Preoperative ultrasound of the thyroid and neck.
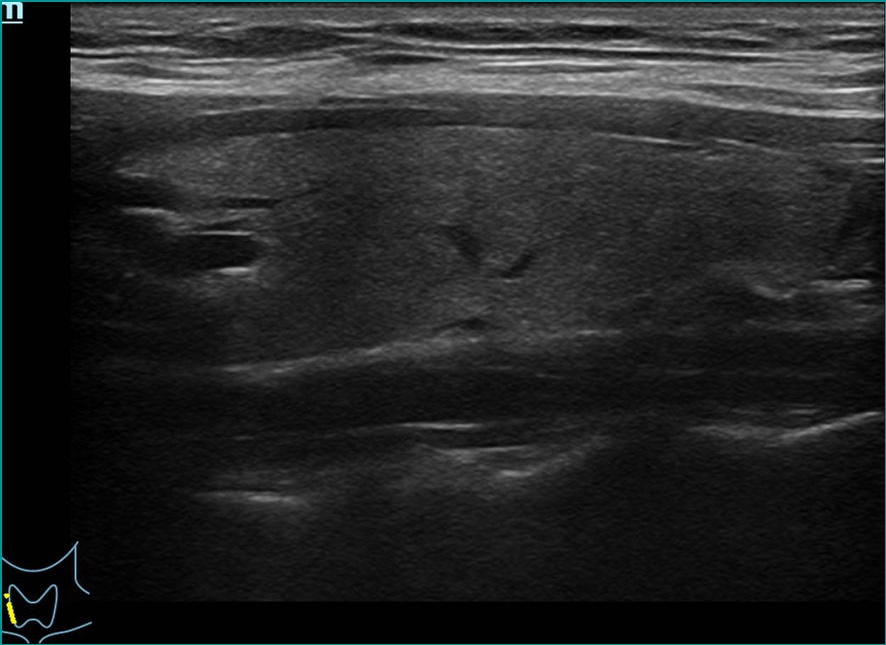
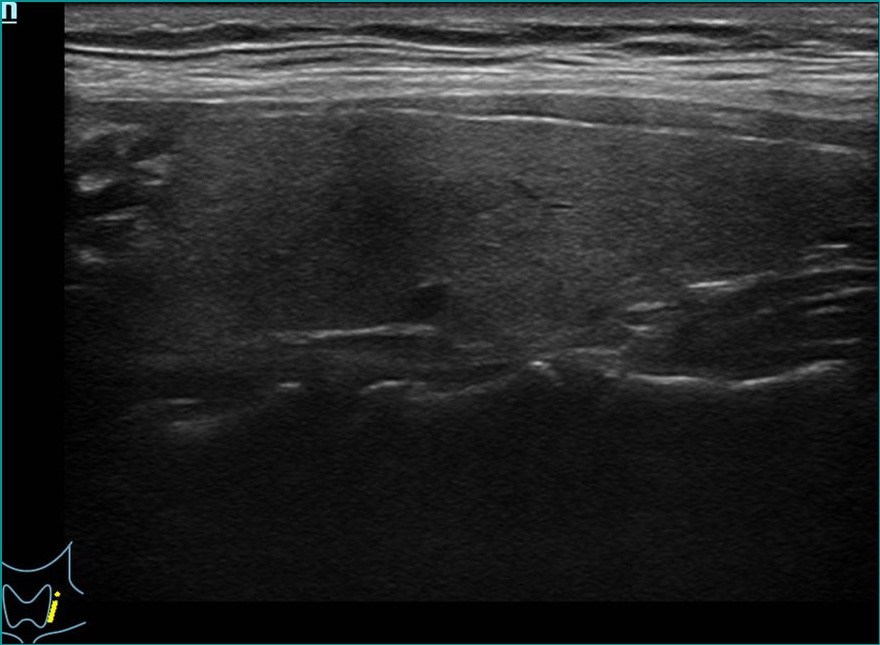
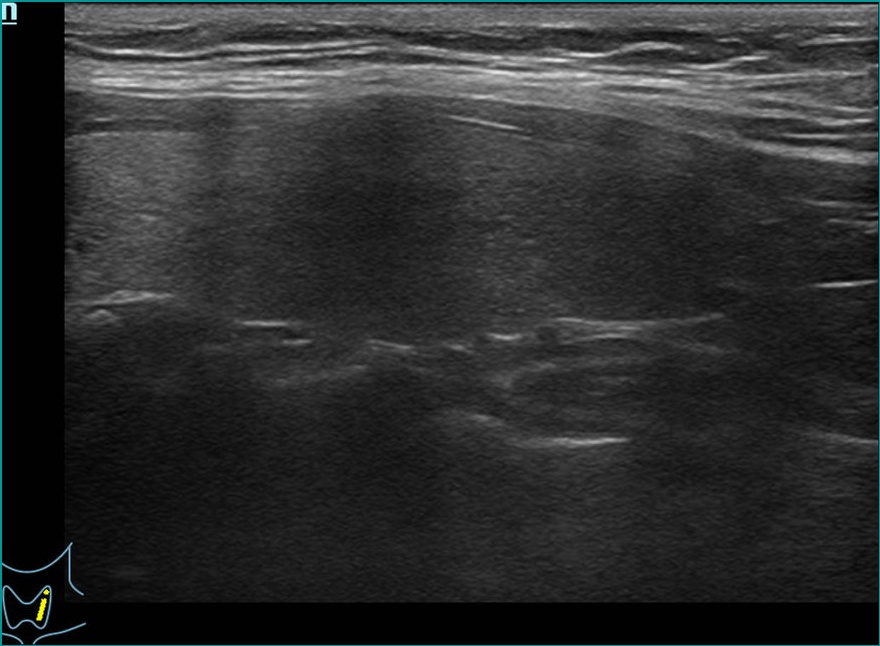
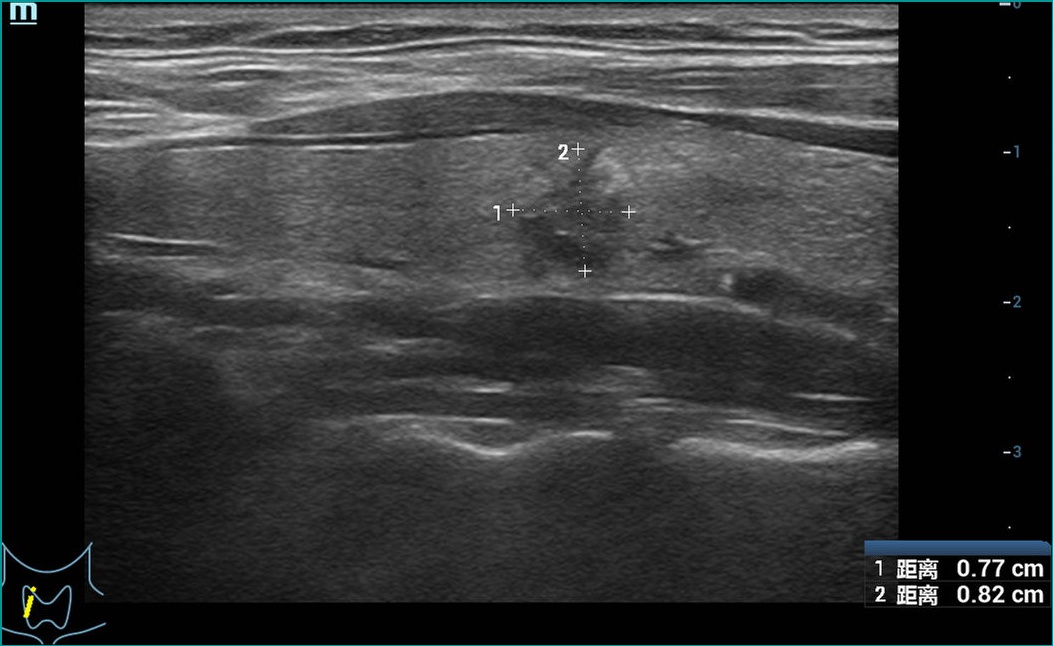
B-mode: all images. Longitudinal: all images. Calipers are placed on image 4.
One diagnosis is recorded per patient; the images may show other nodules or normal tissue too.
The patient had thyroid surgery, and histology showed a malignant tumour.